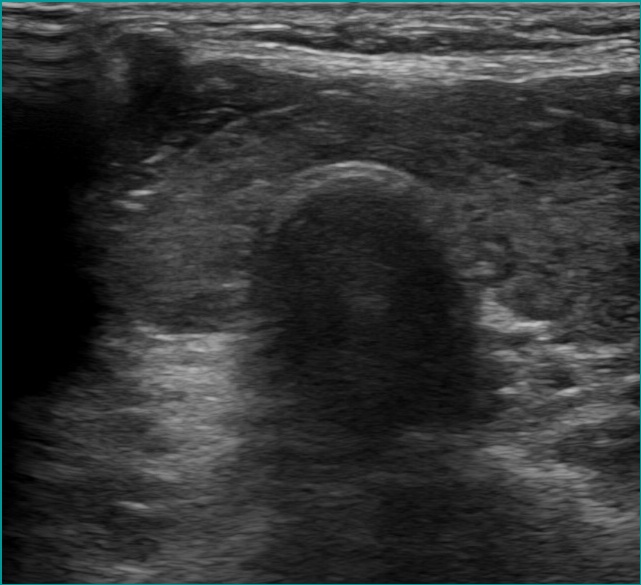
Ultrasound of the thyroid and neck.
Image 1: B-mode.
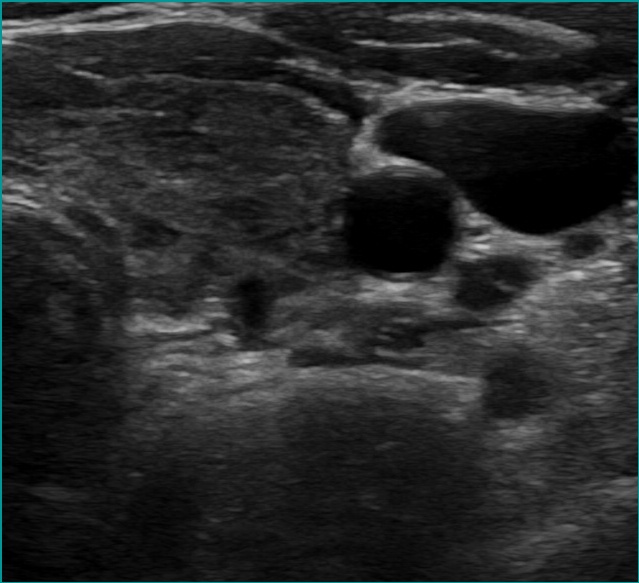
Image 2: B-mode.
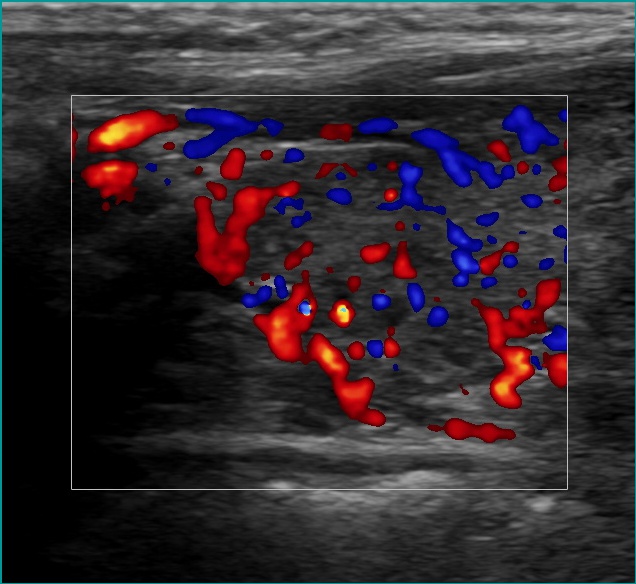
Image 3: Colour Doppler, longitudinal.
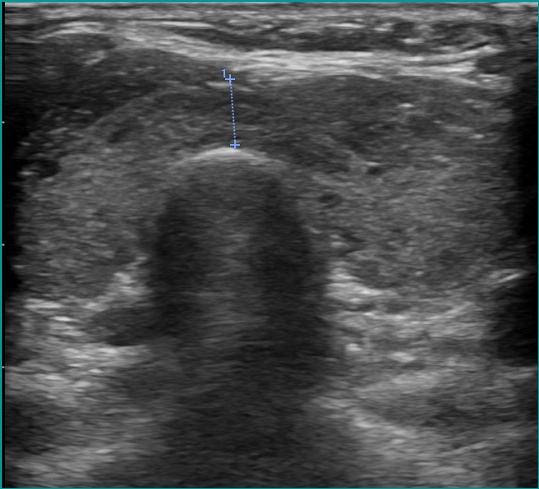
Image 4: B-mode, transverse, calipers placed.
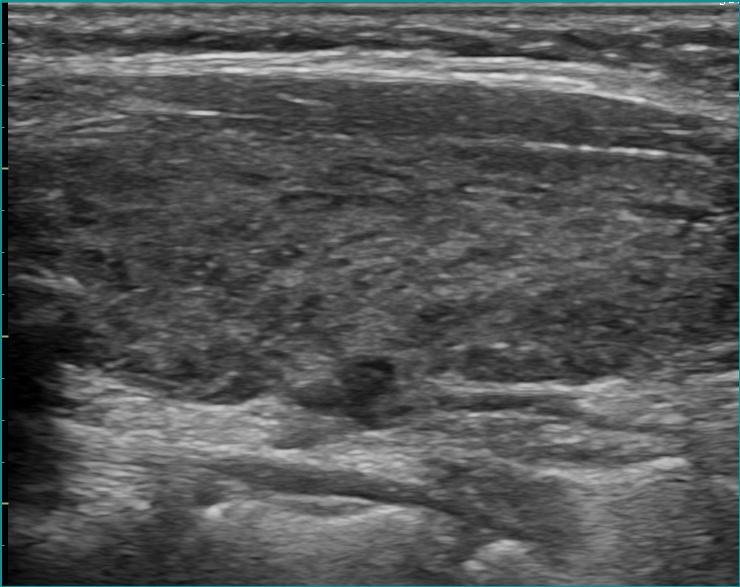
Image 5: B-mode, longitudinal.
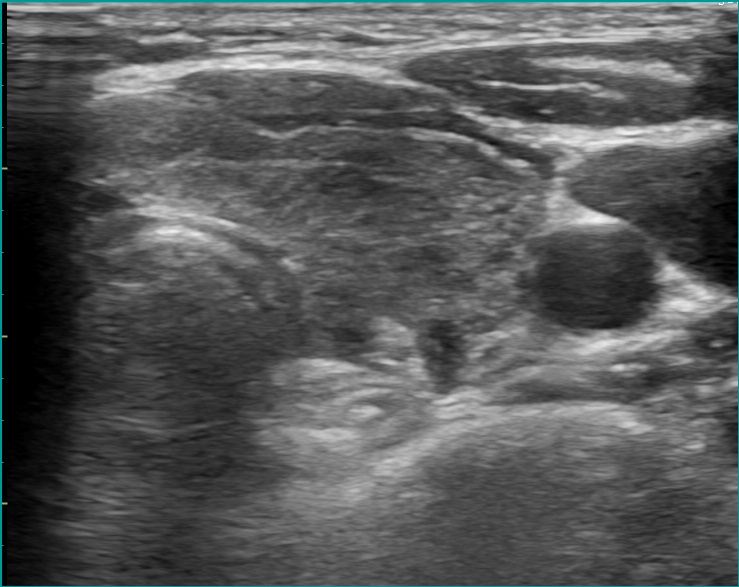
Image 6: B-mode, transverse.
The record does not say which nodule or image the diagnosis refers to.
Histology (surgical specimen): benign.